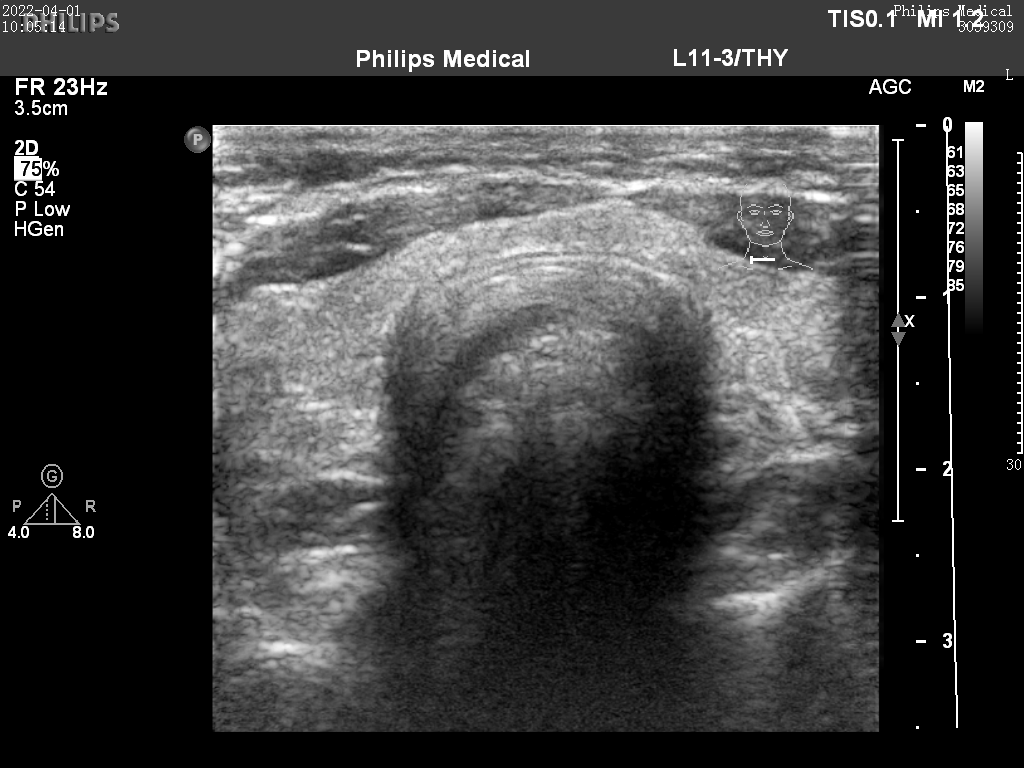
Thyroid and neck sonography.
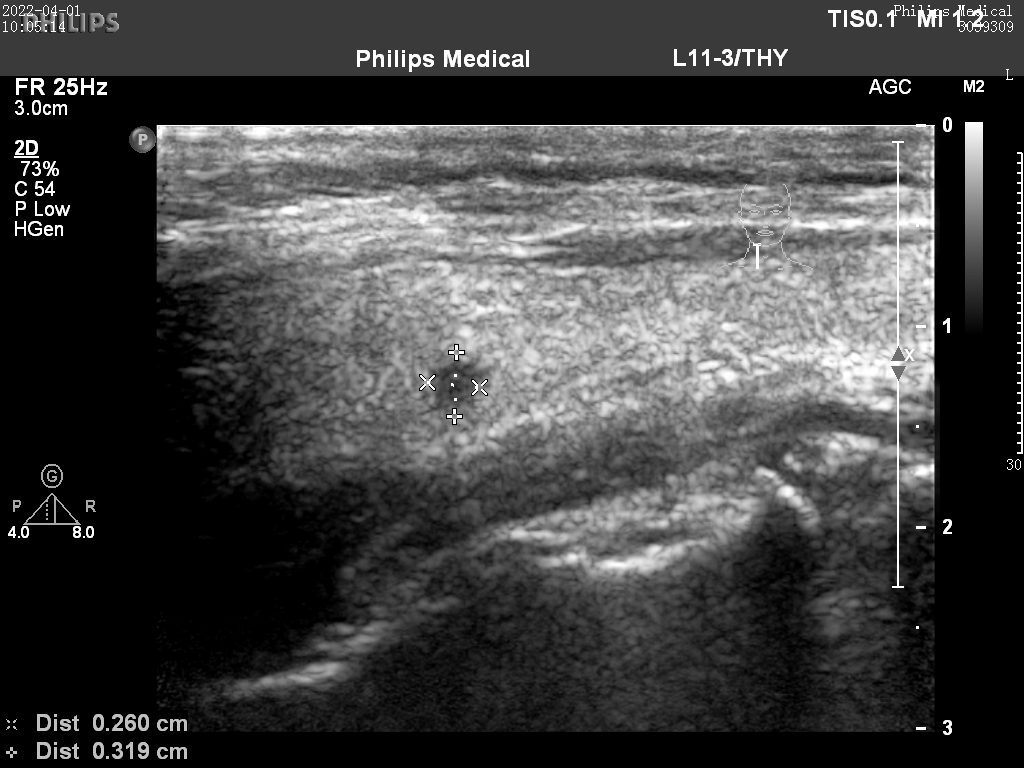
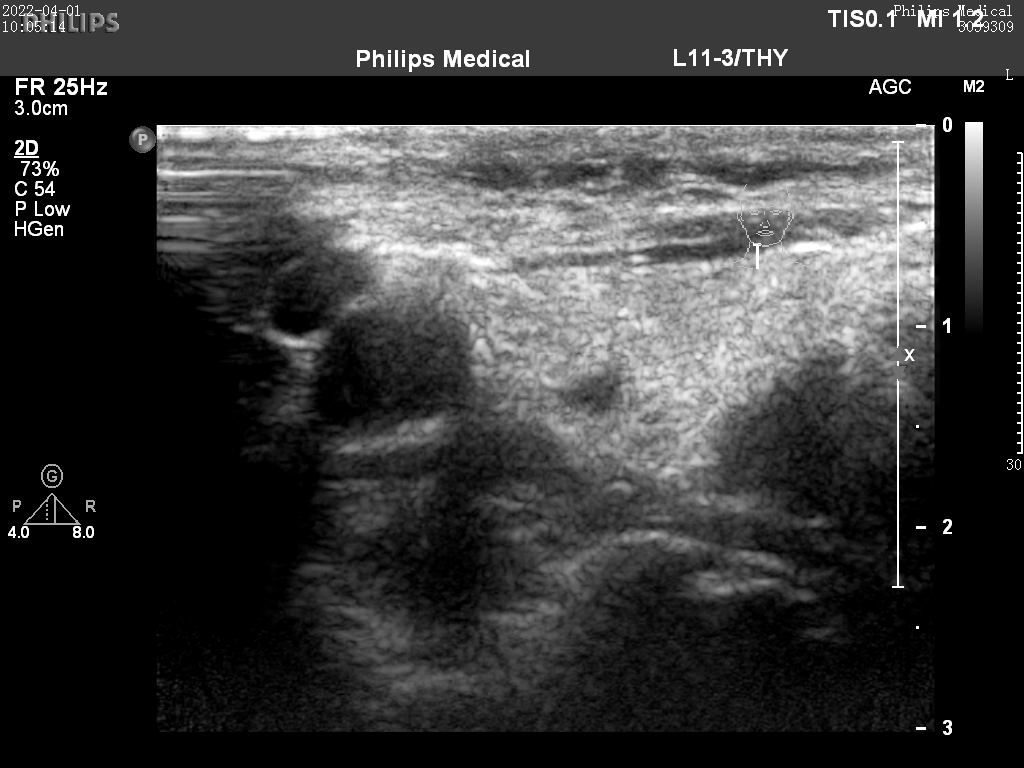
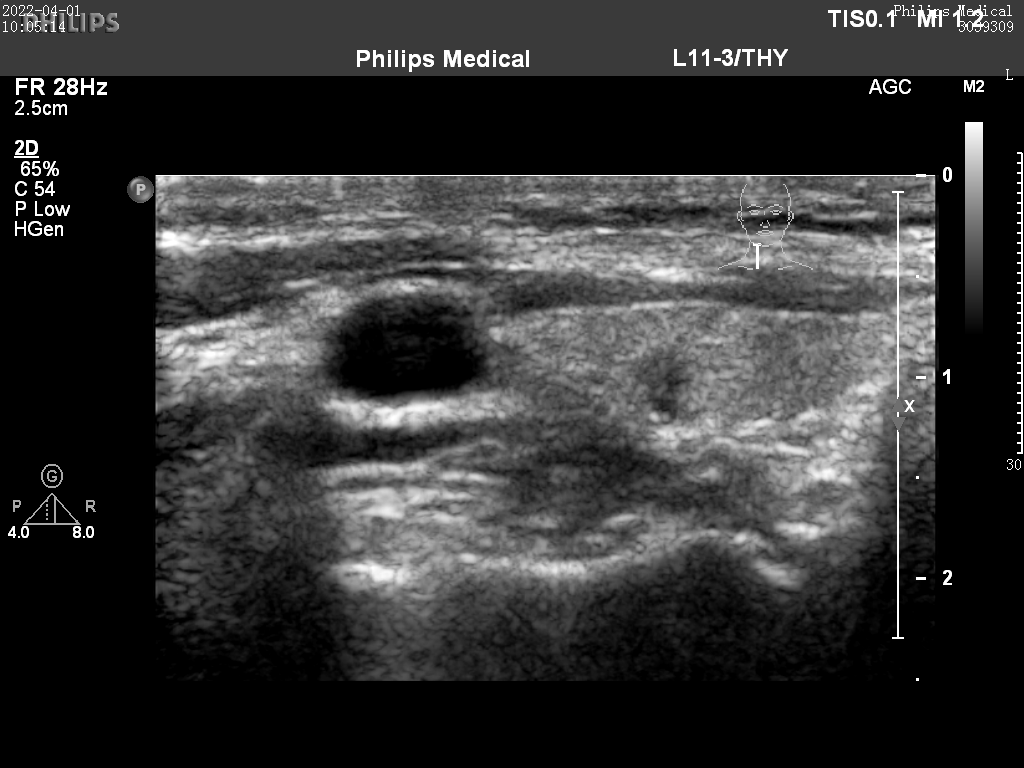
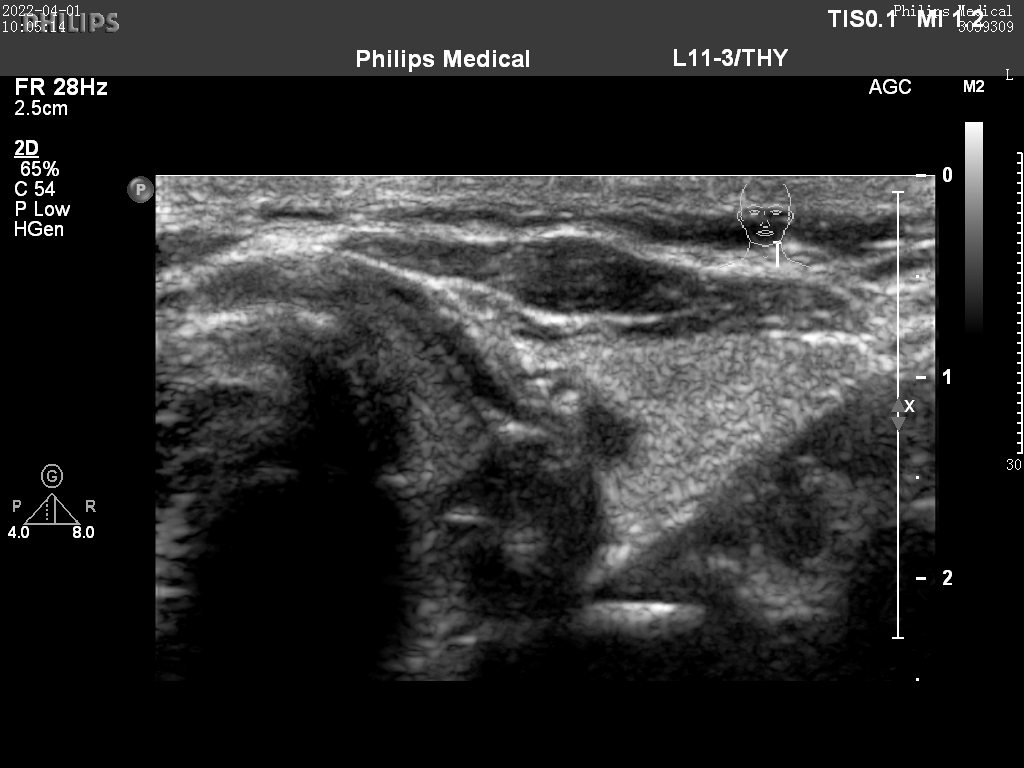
B-mode: all images. Transverse: image 5. Longitudinal: image 2. Calipers on image 2.
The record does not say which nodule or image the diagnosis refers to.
Postoperative pathology: malignant.